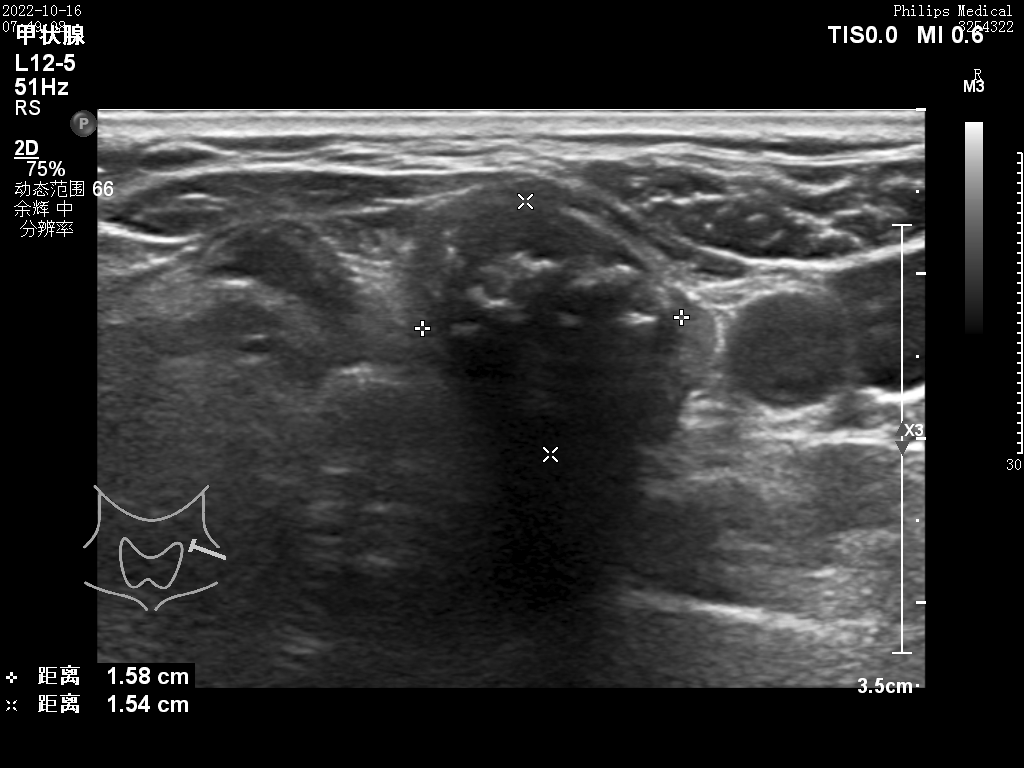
Ultrasound of the thyroid and neck.
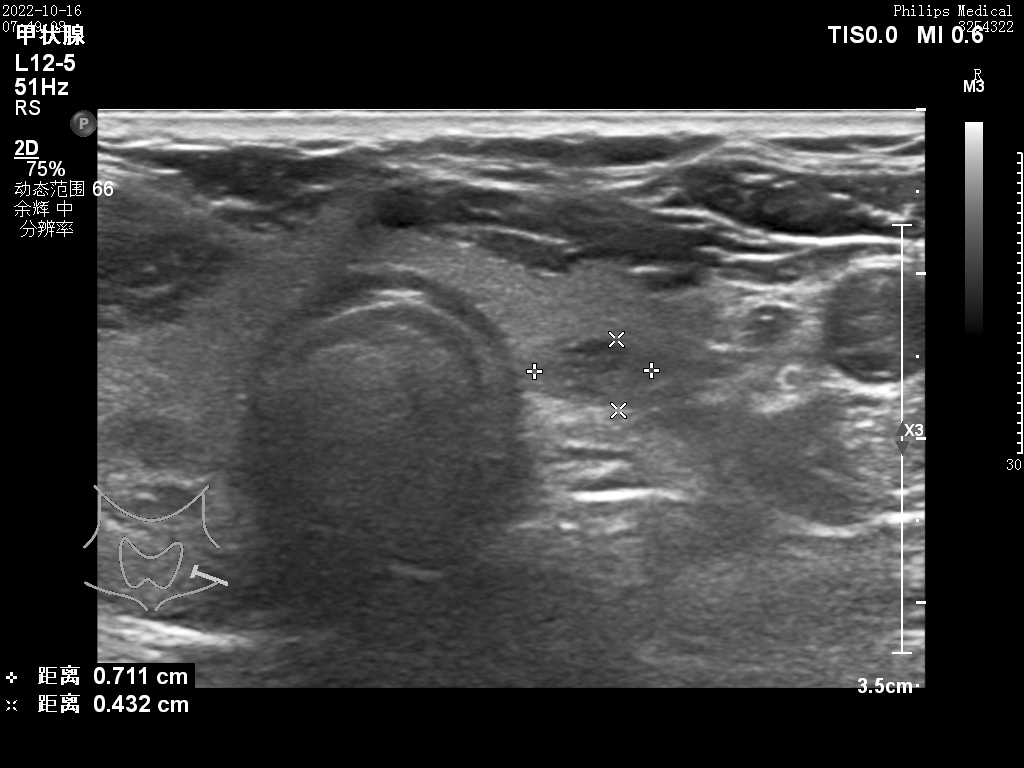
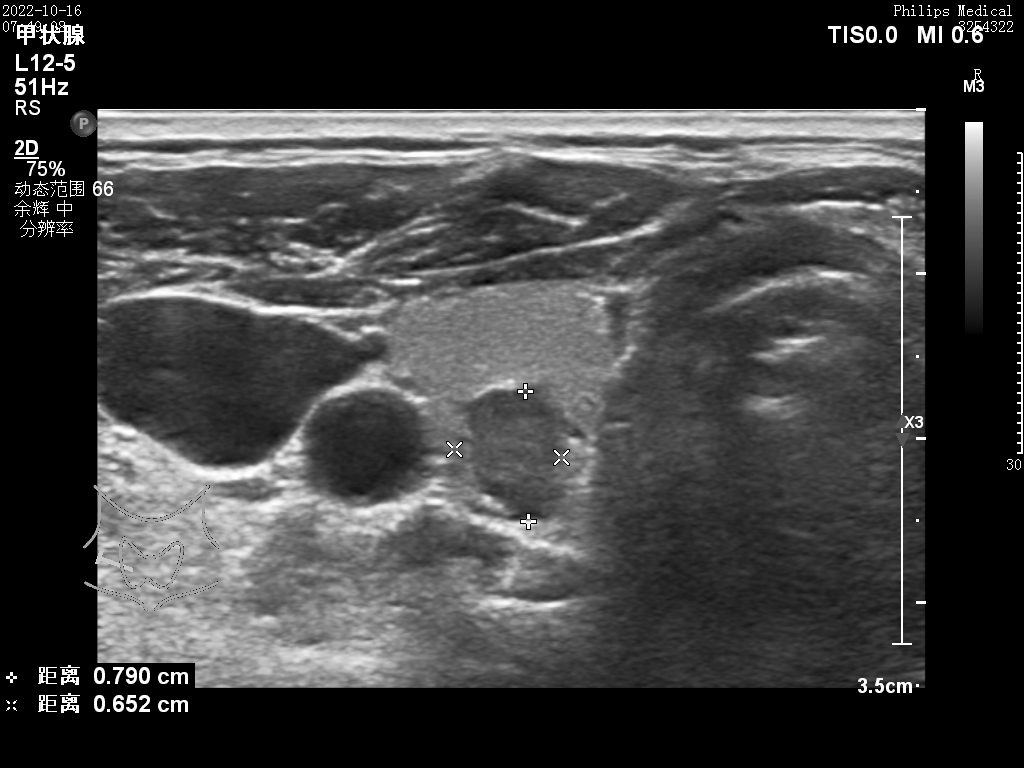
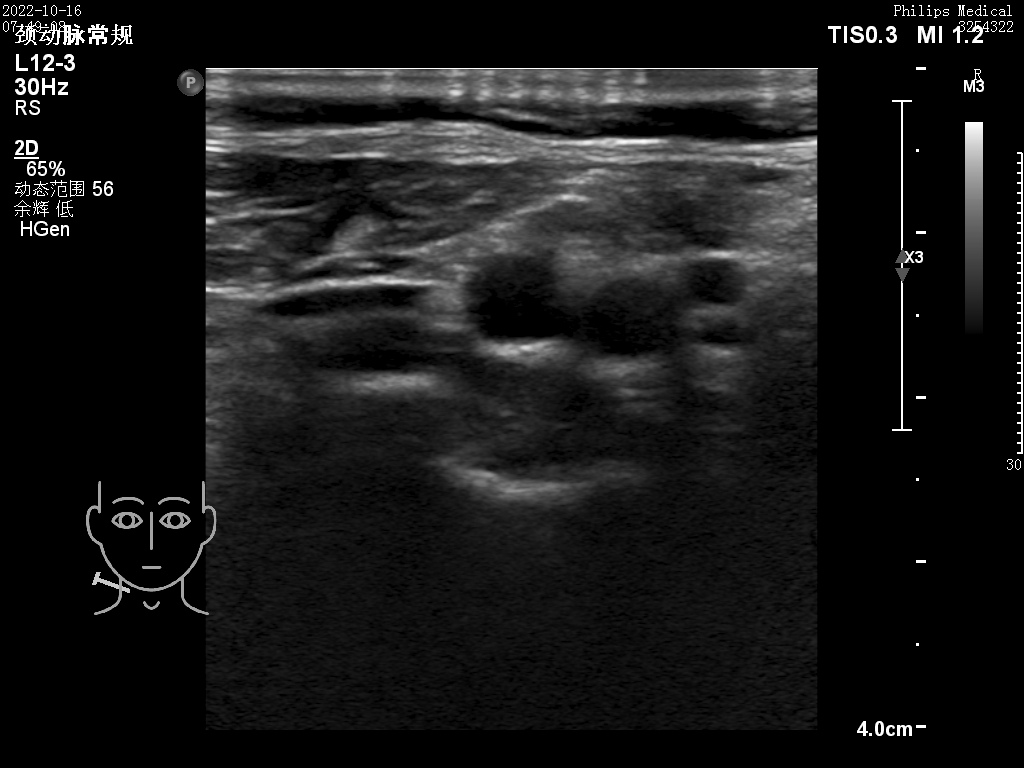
B-mode: all images. Transverse: images 1, 2 and 3. Calipers are placed on images 1, 2 and 3.
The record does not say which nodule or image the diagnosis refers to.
Surgical histology: malignant.